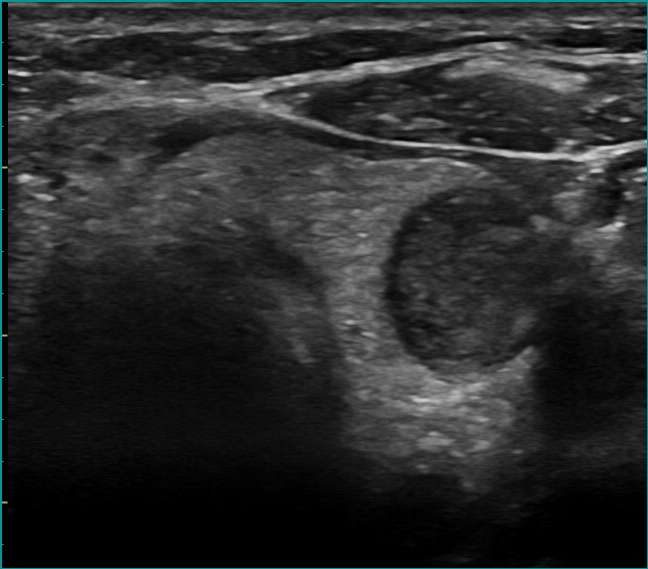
Ultrasound of the thyroid gland.
Image 1: B-mode, transverse.
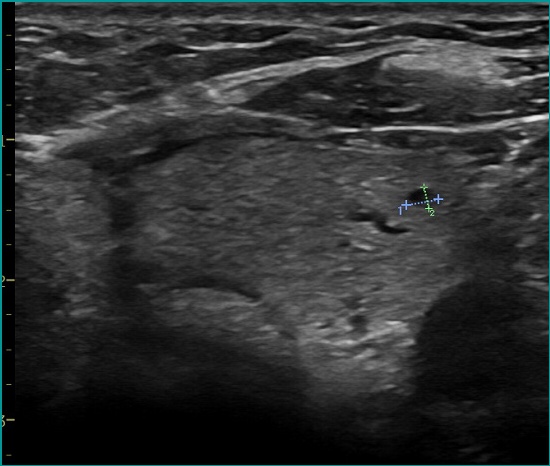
Image 2: B-mode, transverse, calipers placed.
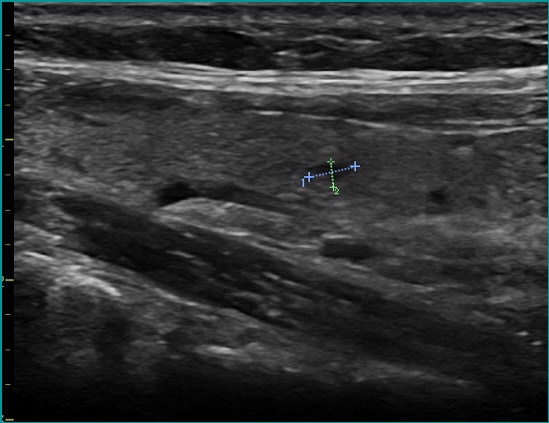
Image 3: B-mode, longitudinal, calipers placed.
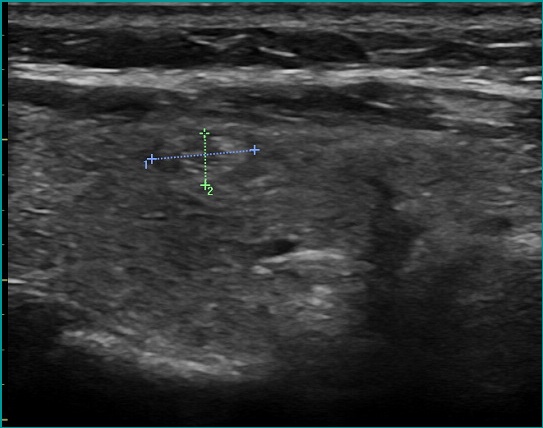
Image 4: B-mode, calipers placed.
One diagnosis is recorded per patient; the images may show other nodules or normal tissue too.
Final histological diagnosis after thyroidectomy: benign.